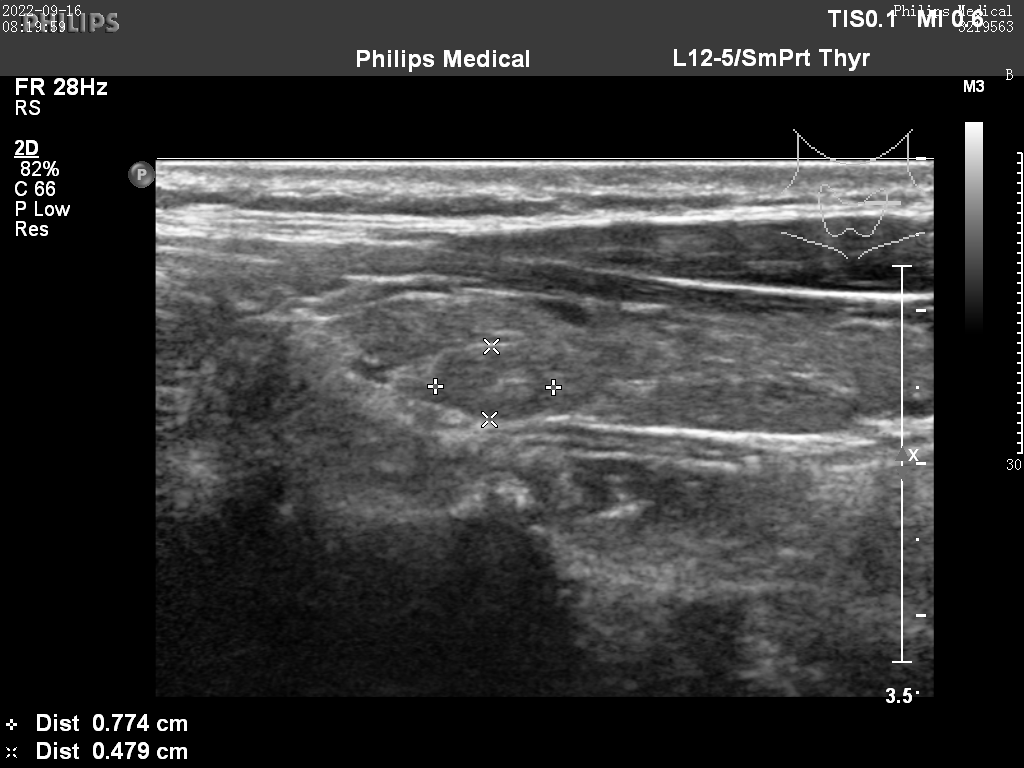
Thyroid sonography.
Image 1: Grey-scale, calipers placed.
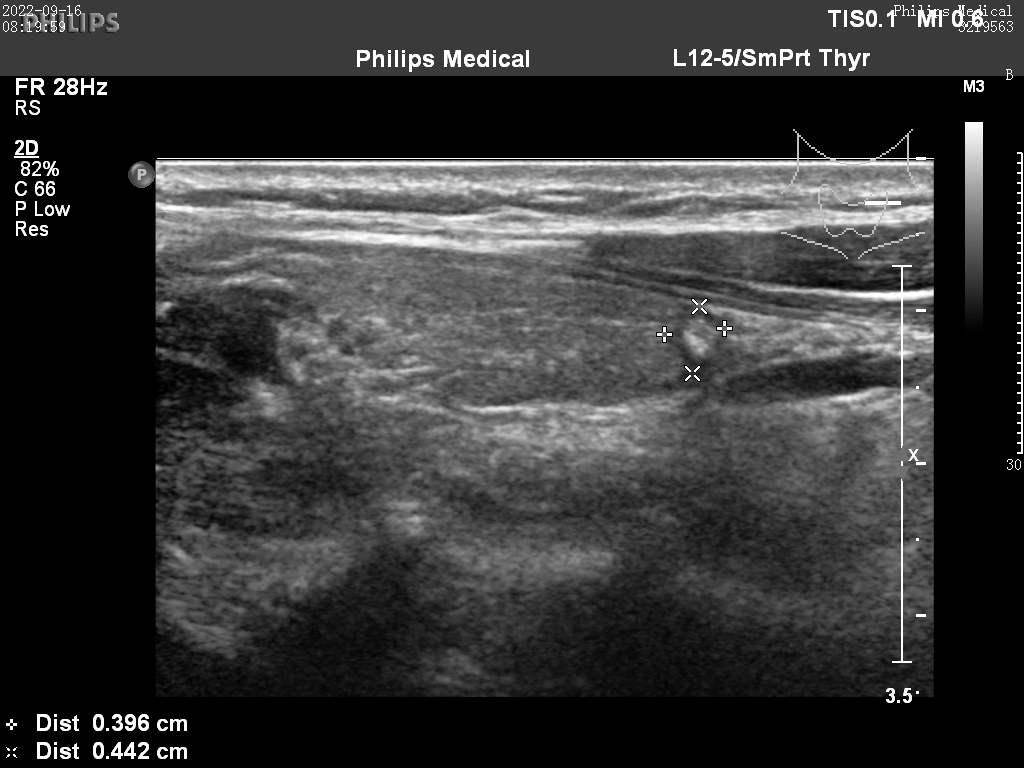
Image 2: Grey-scale, calipers placed.
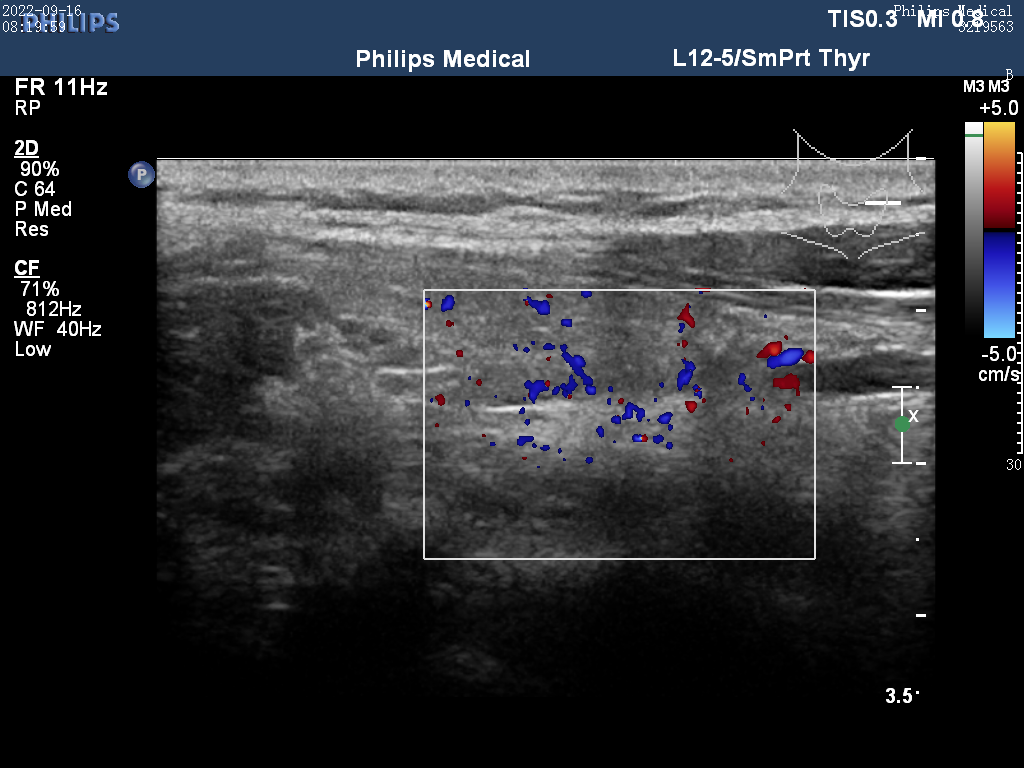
Image 3: Colour Doppler.
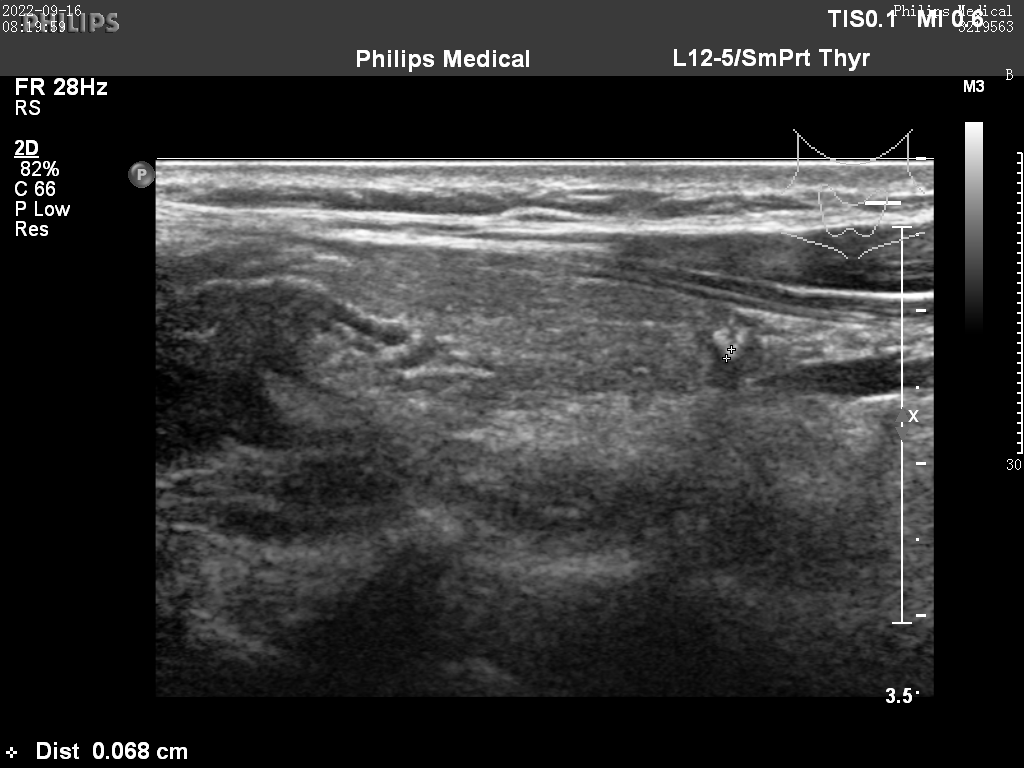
Image 4: Grey-scale, calipers placed.
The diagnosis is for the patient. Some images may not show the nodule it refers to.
Postoperative pathology: malignant.